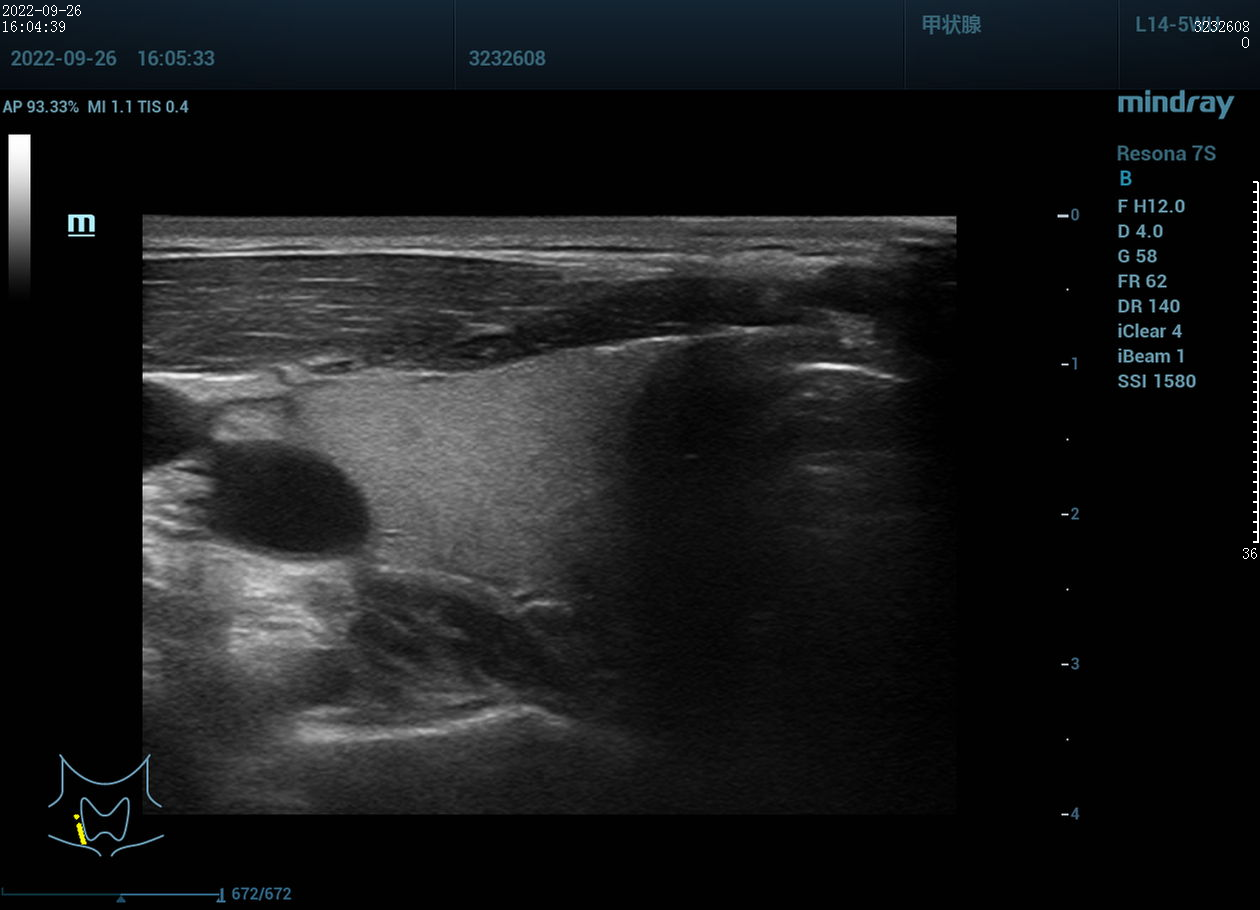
Thyroid and neck sonography.
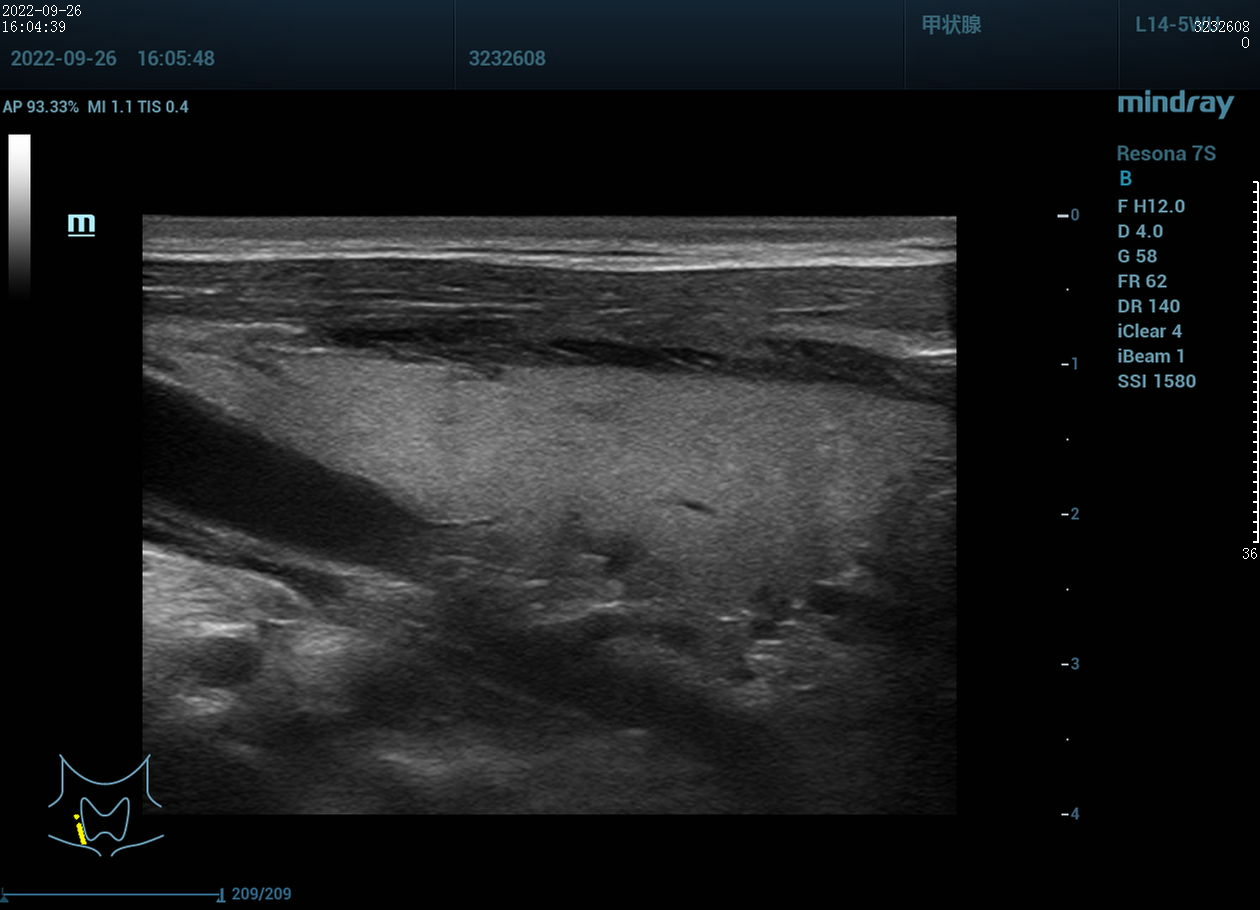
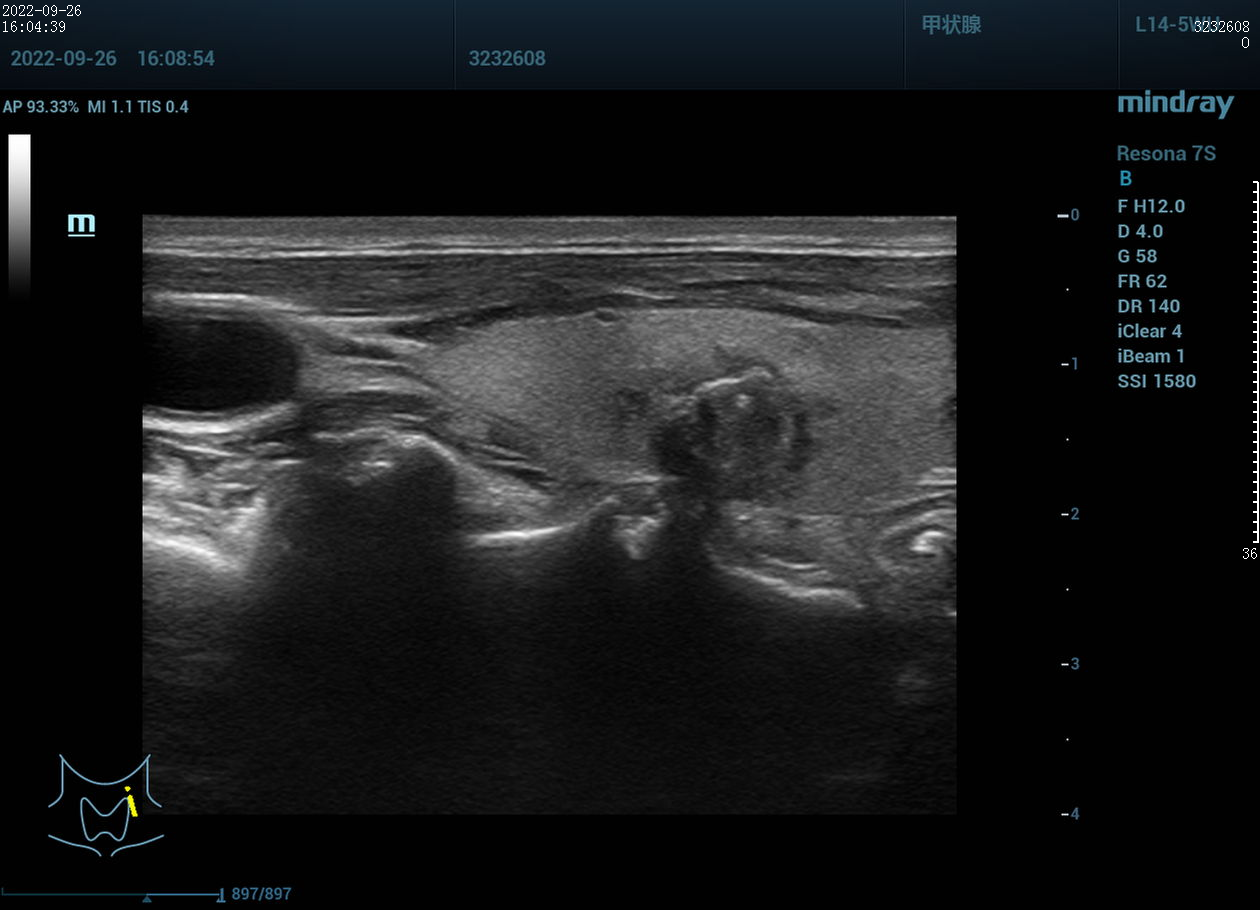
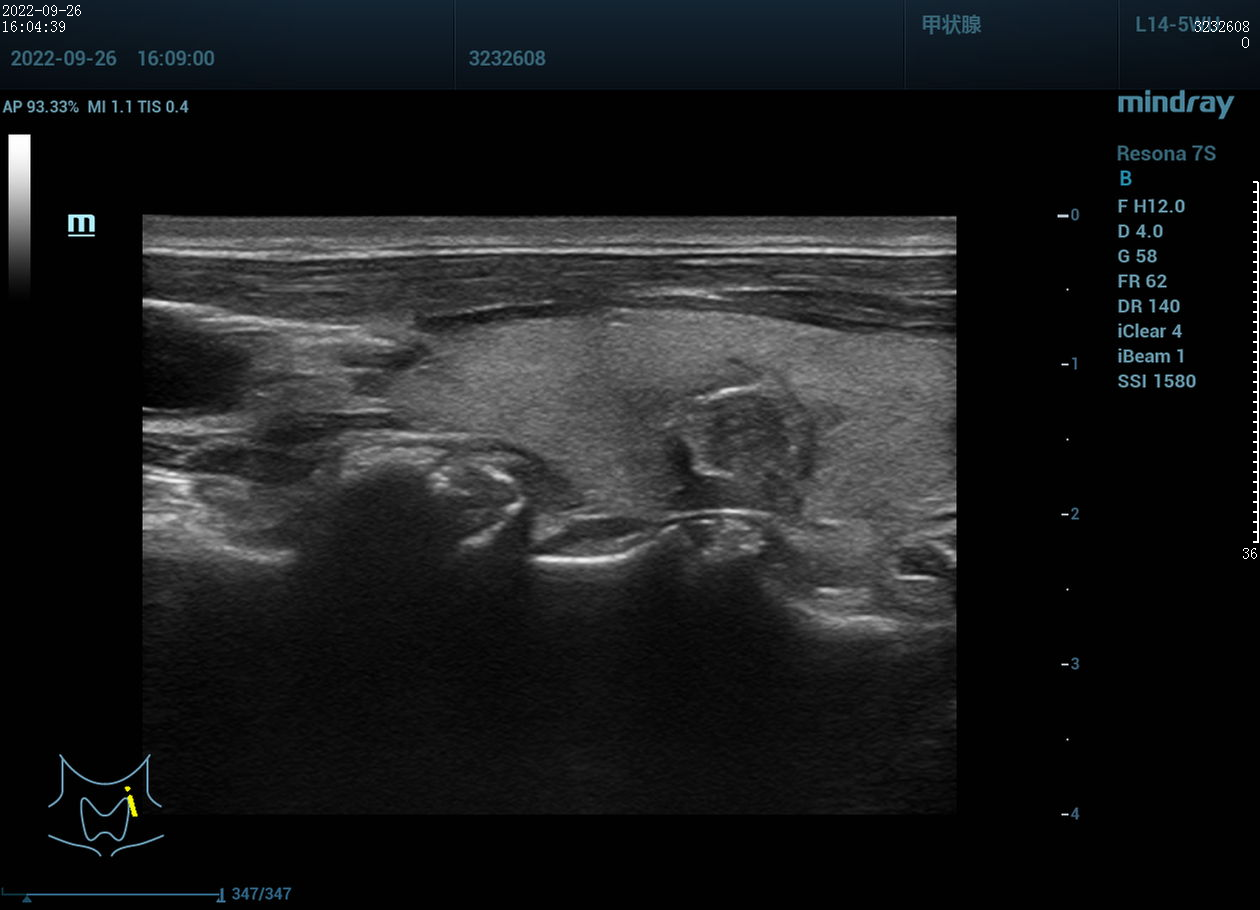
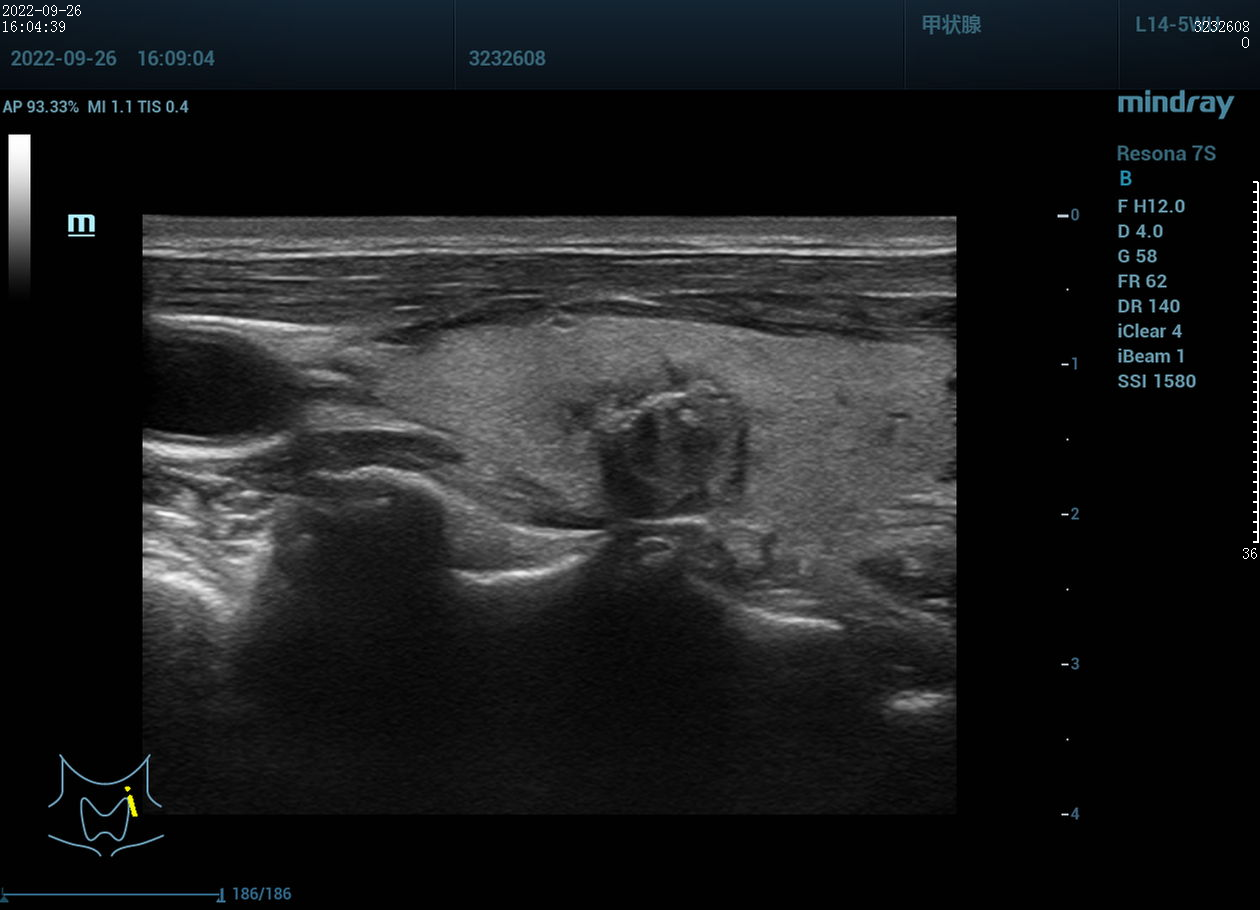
Grey-scale: all images. Transverse: image 1. Longitudinal: images 2, 4 and 5. No calipers are shown.
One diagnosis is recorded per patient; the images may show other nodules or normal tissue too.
The patient had thyroid surgery, and histology showed a malignant tumour.